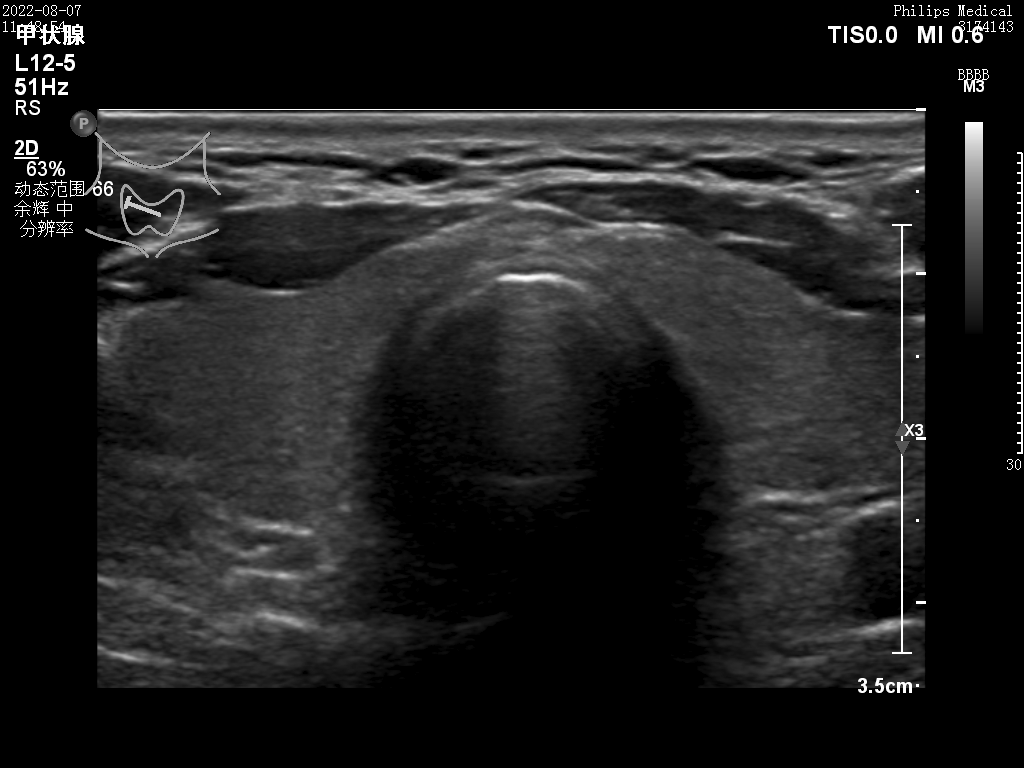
Ultrasound of the thyroid and neck.
Image 1: B-mode, transverse.
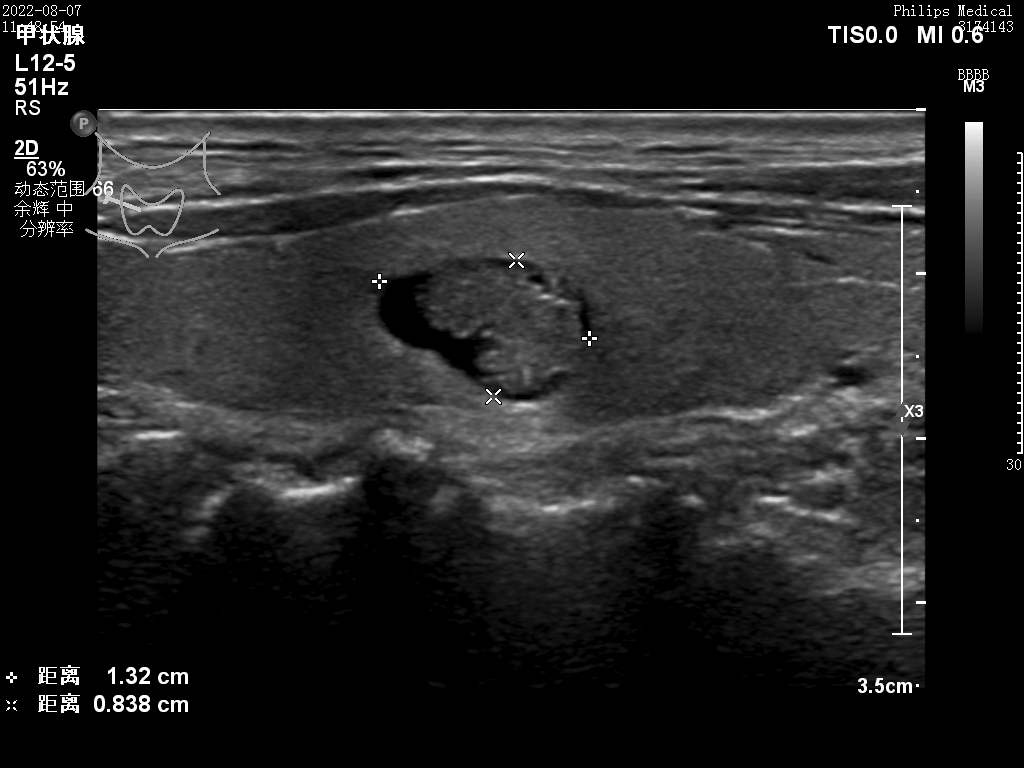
Image 2: B-mode, calipers placed.
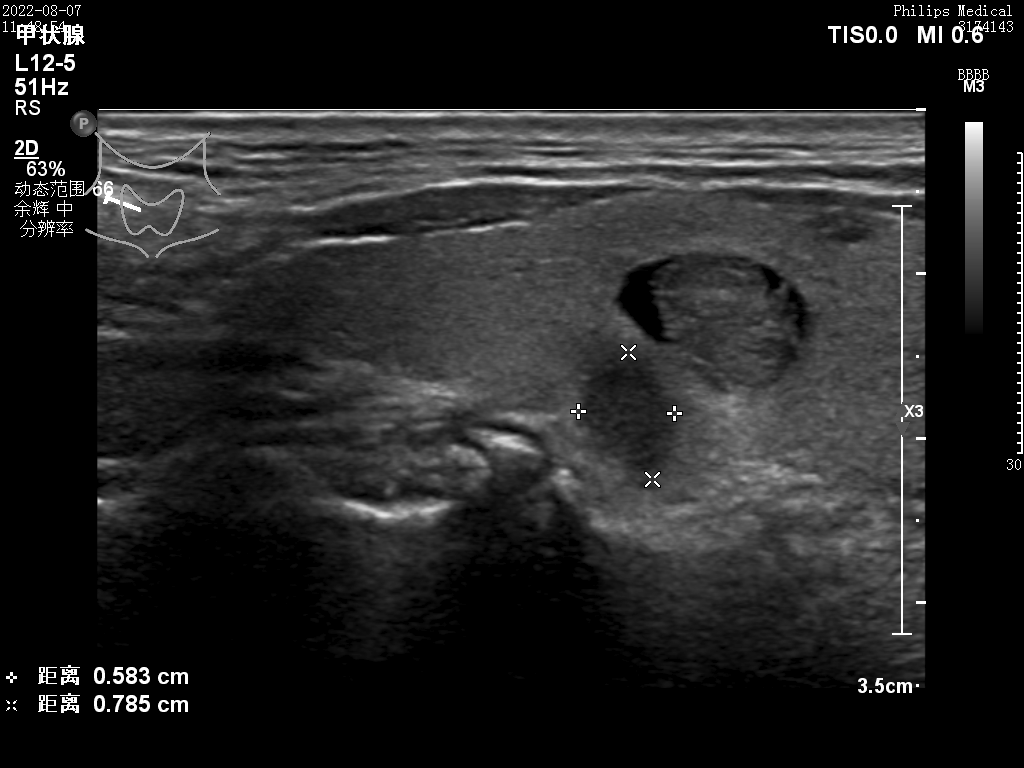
Image 3: B-mode, transverse, calipers placed.
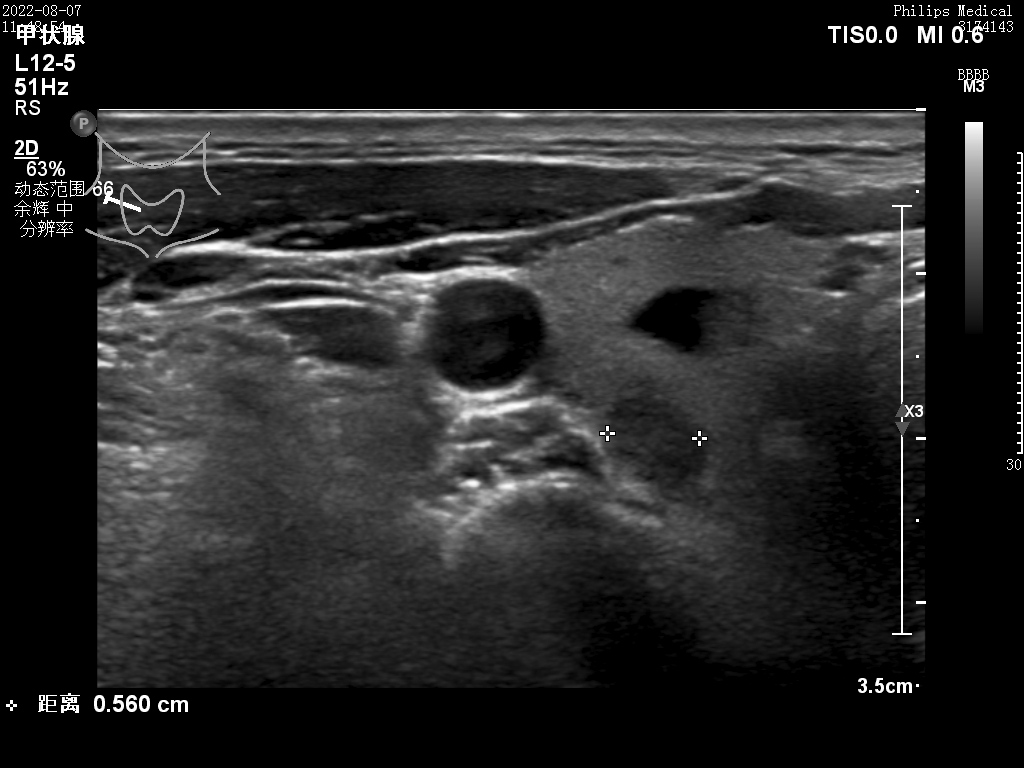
Image 4: B-mode, transverse, calipers placed.
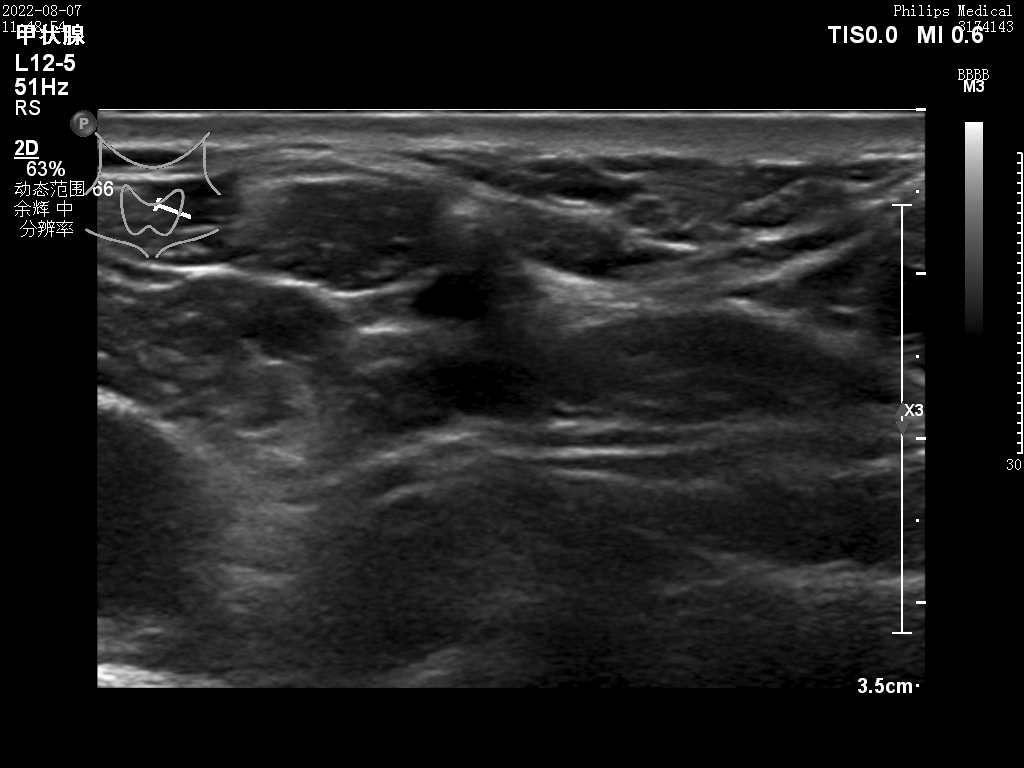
Image 5: B-mode.
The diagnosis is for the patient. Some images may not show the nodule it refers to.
Postoperative pathology: malignant.